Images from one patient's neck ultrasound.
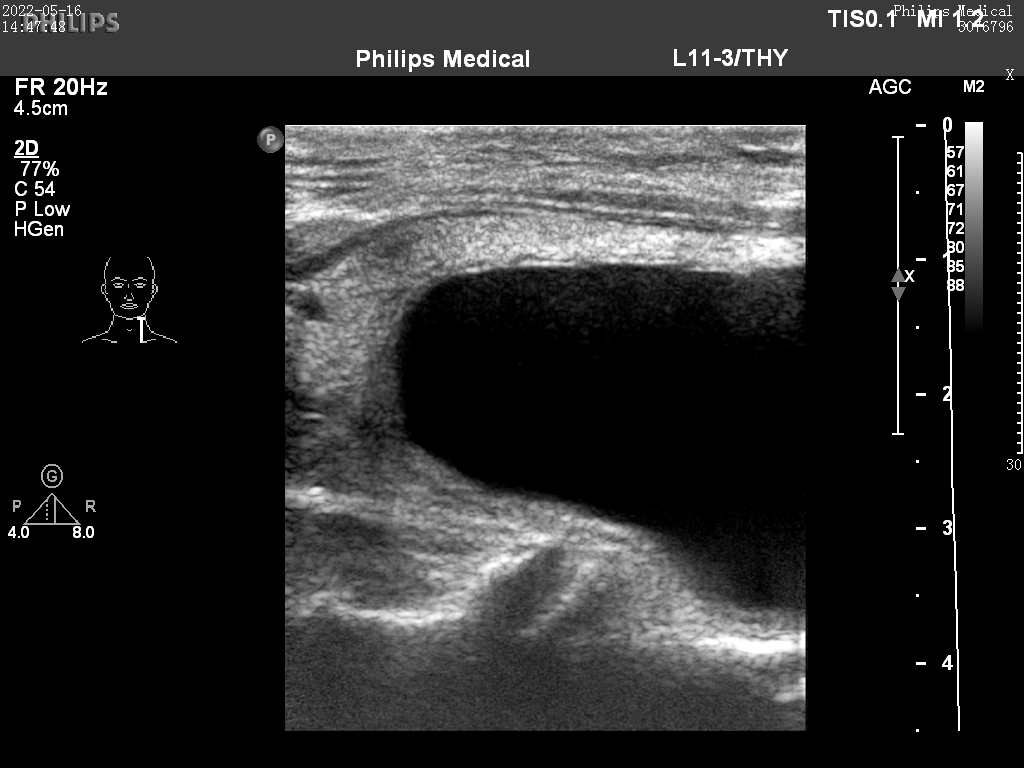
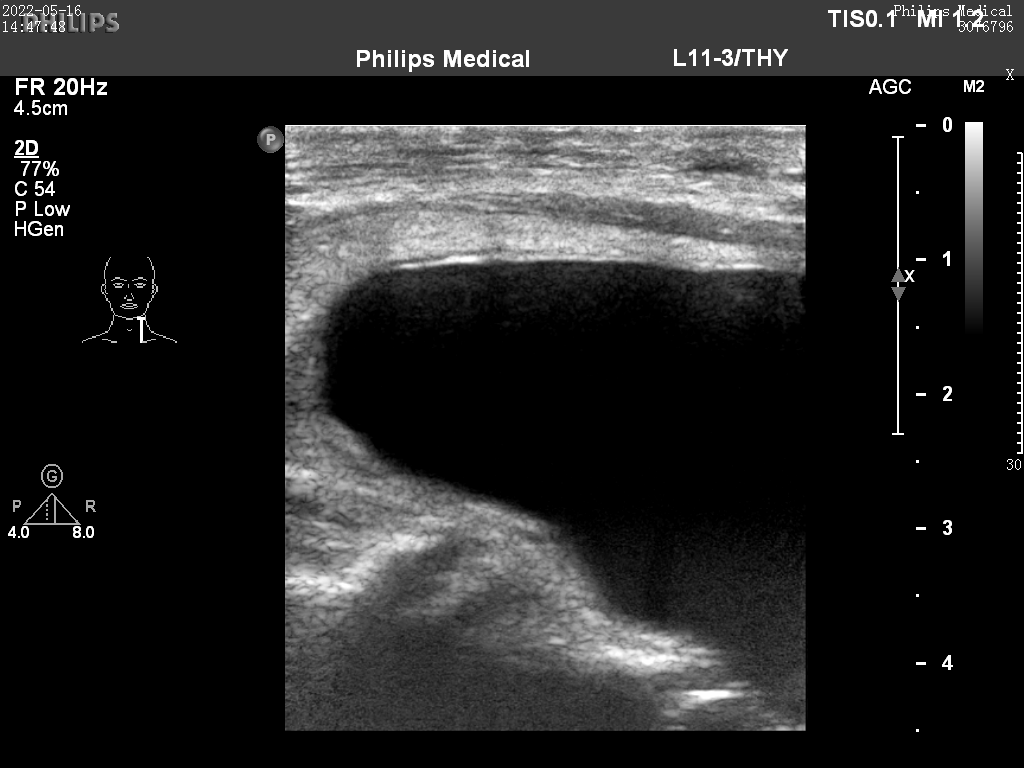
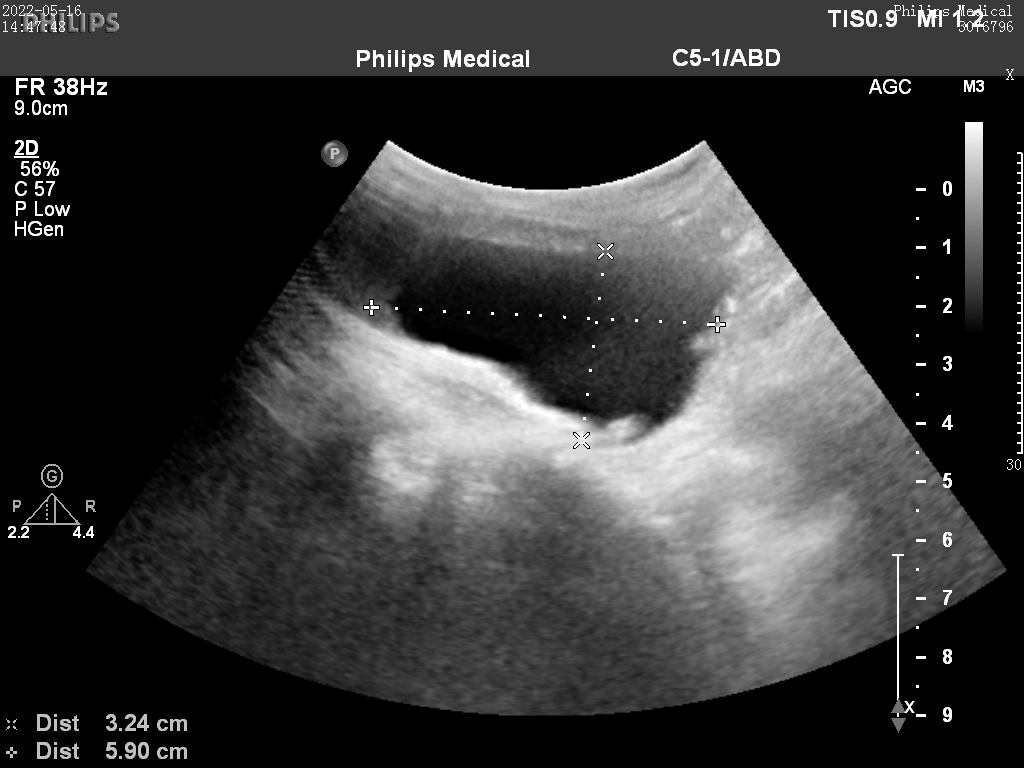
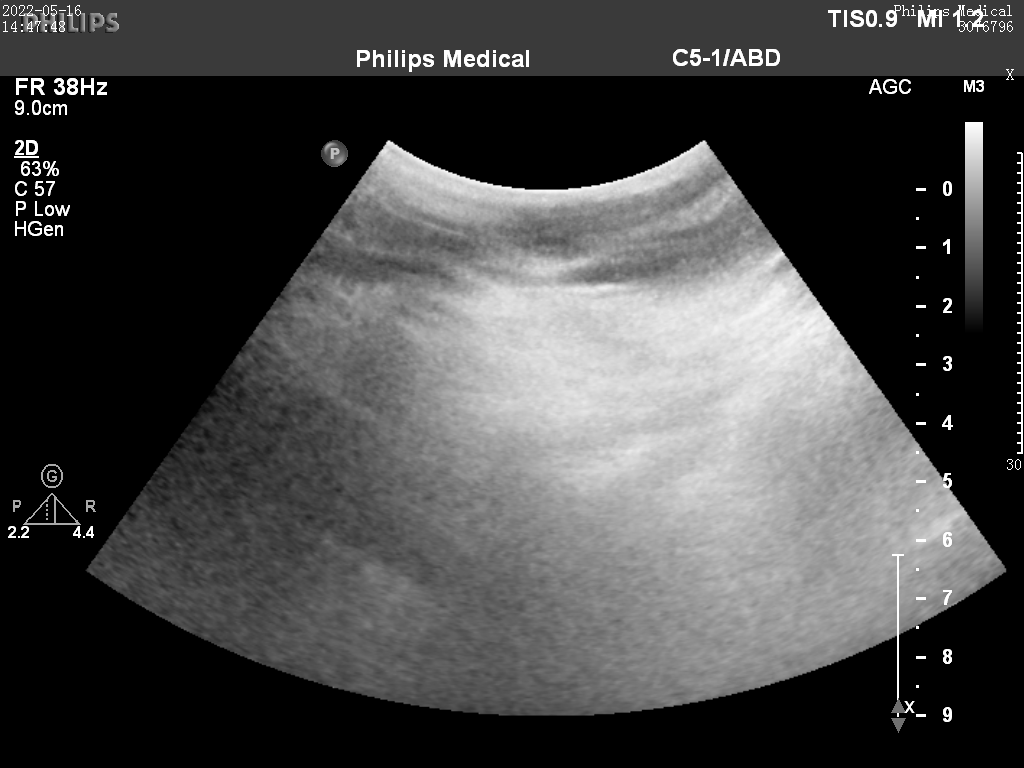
B-mode: all images. Calipers on image 3.
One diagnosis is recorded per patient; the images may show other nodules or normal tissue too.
Postoperative pathology: benign.